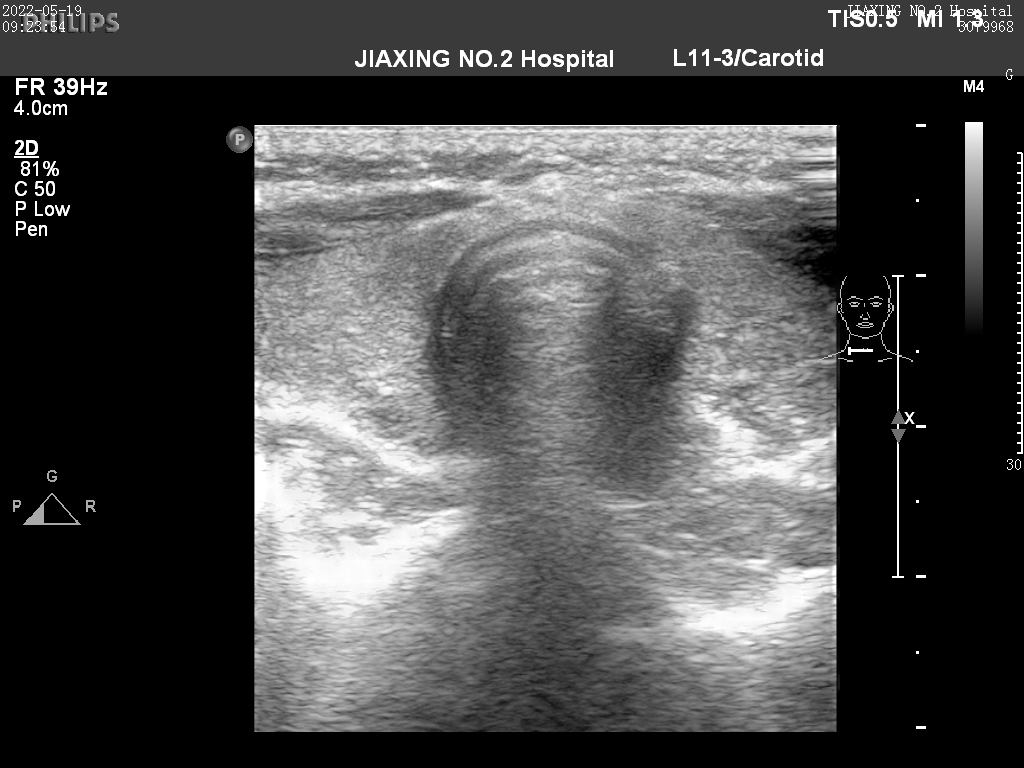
Ultrasound of the thyroid and neck.
Image 1: Grey-scale, transverse.
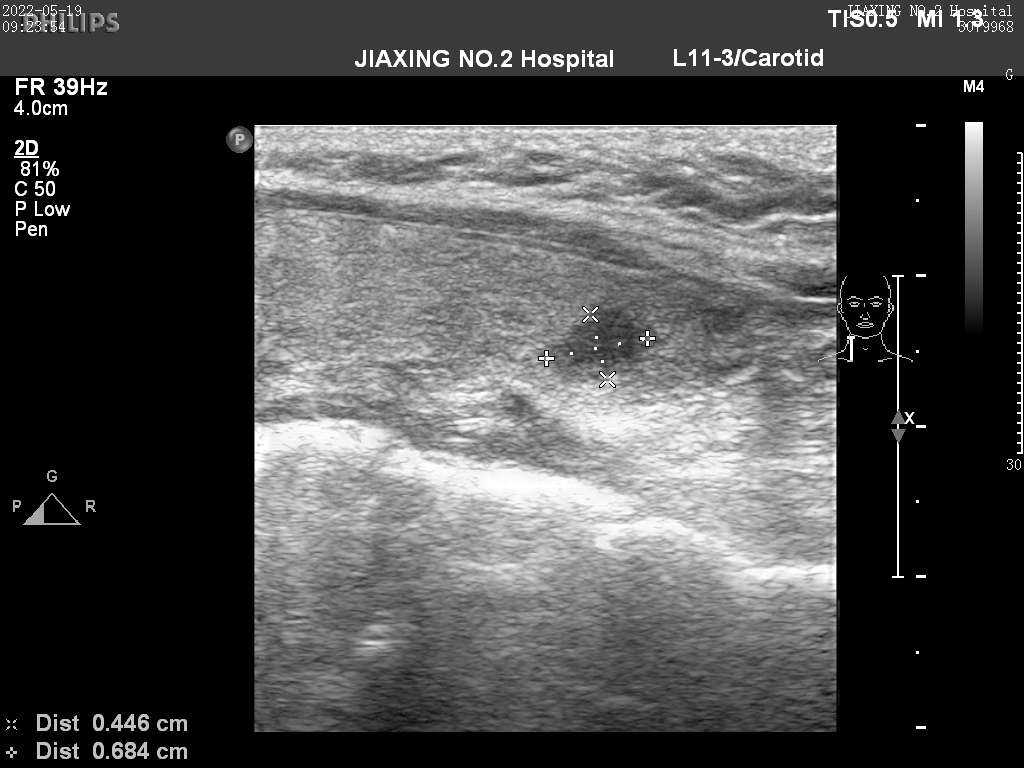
Image 2: Grey-scale, longitudinal, calipers placed.
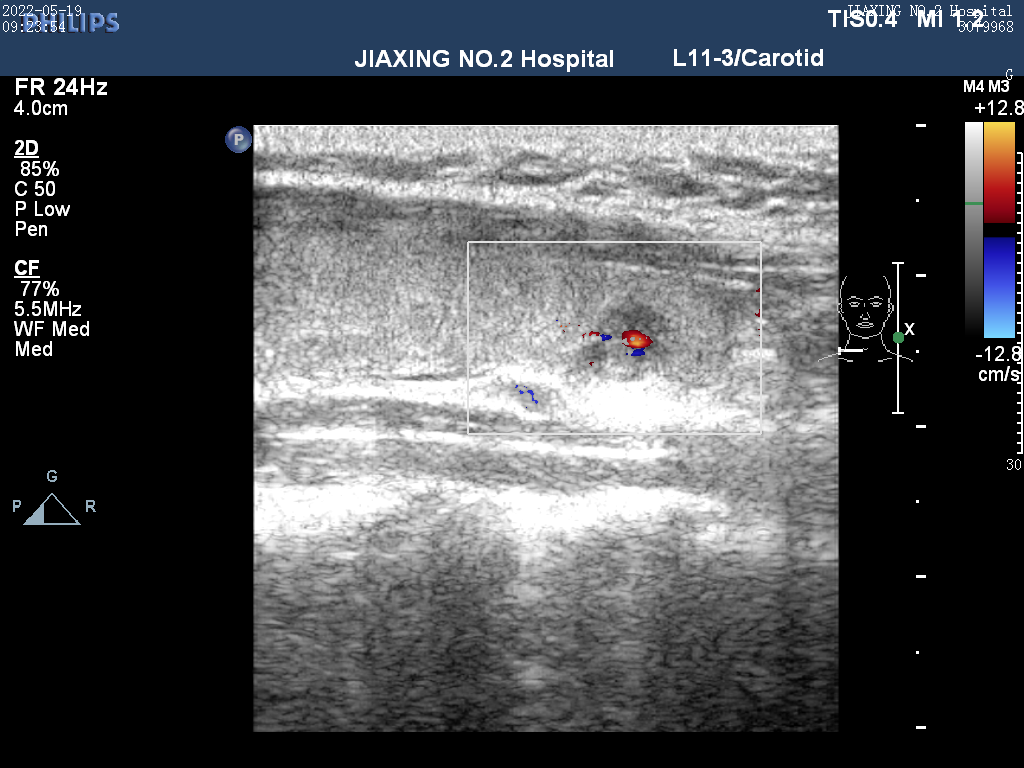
Image 3: Colour flow Doppler.
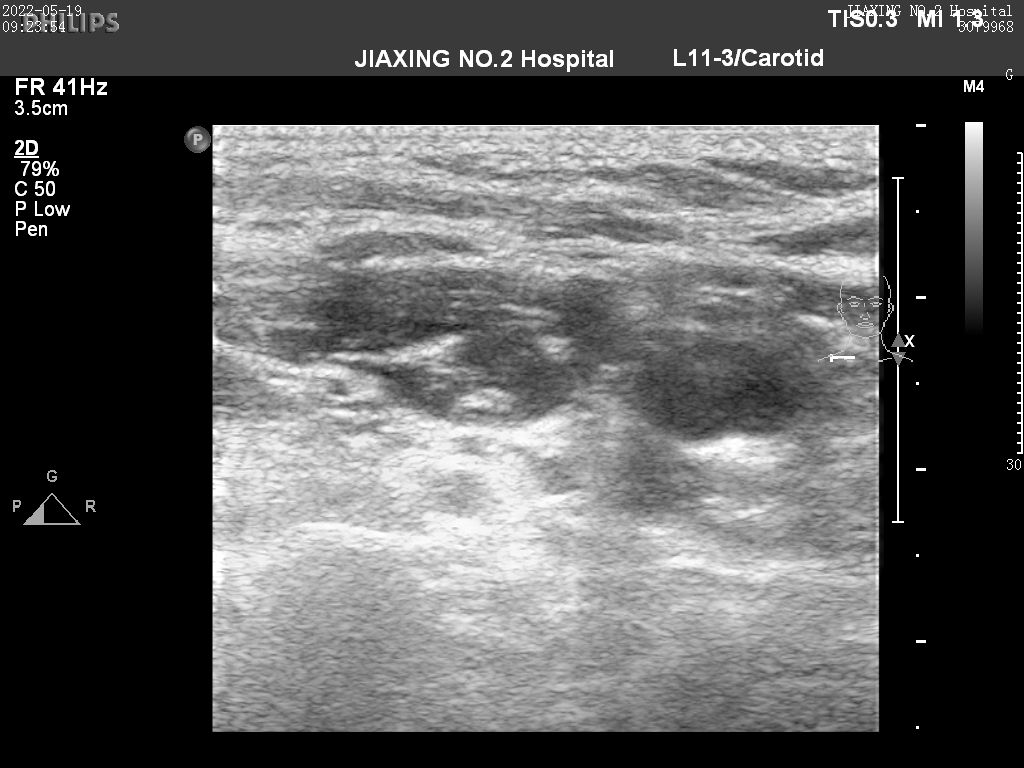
Image 4: Grey-scale.
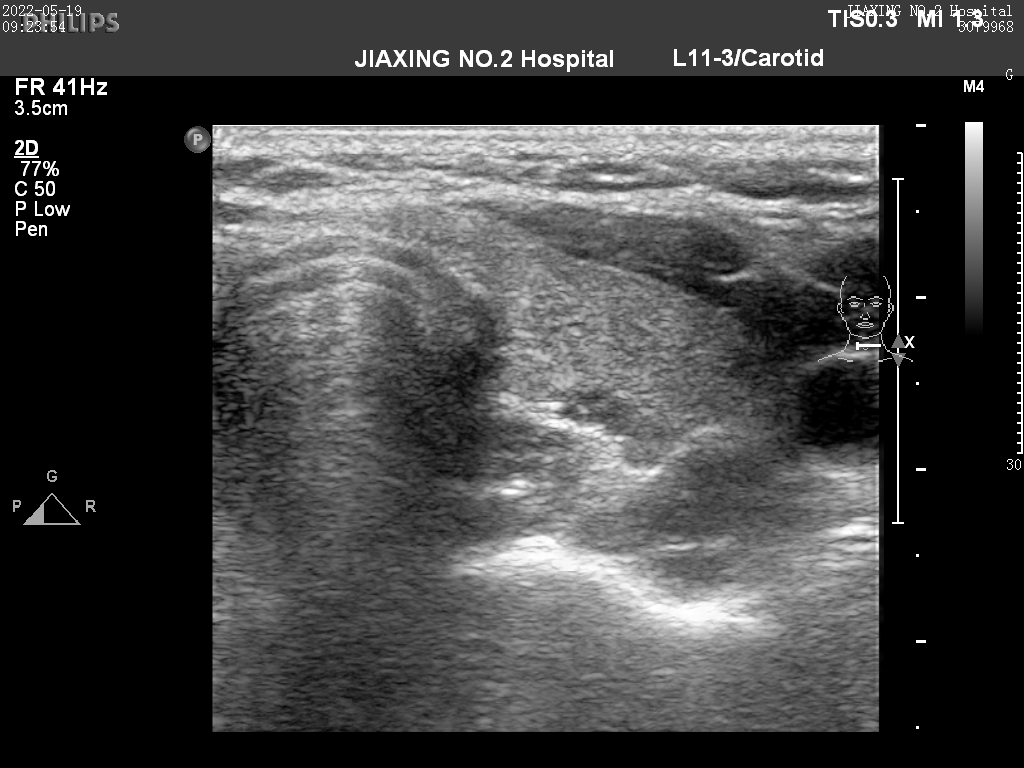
Image 5: Grey-scale.
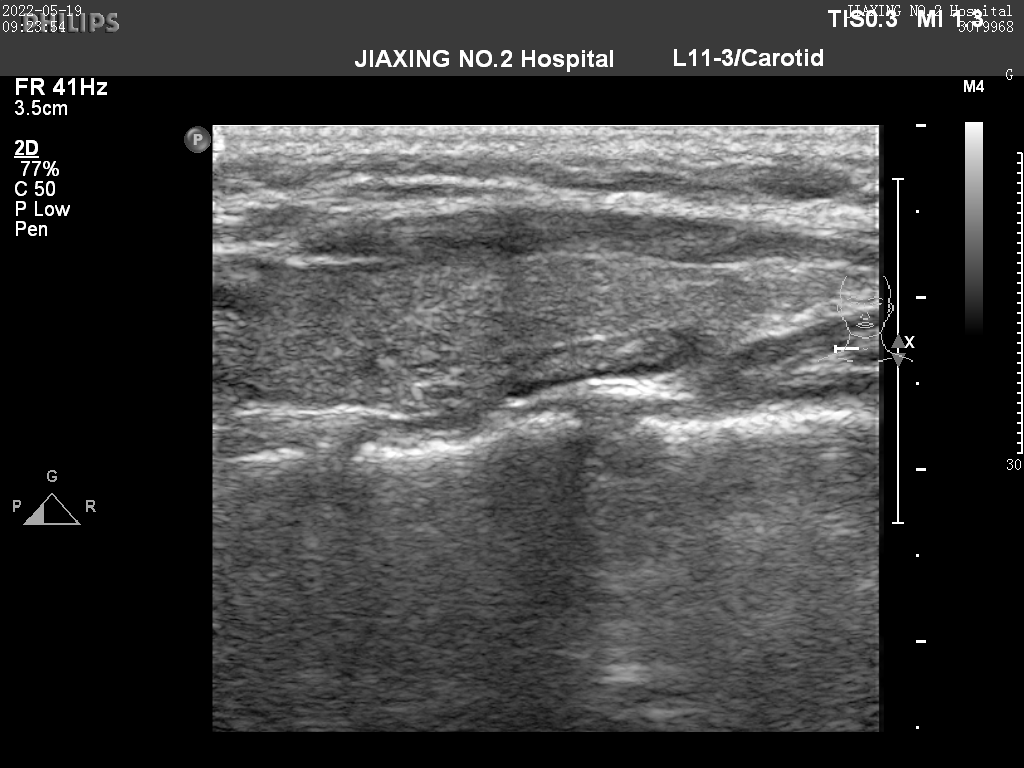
Image 6: Grey-scale.
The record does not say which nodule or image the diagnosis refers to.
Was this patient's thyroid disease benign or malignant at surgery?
Surgical histology: benign.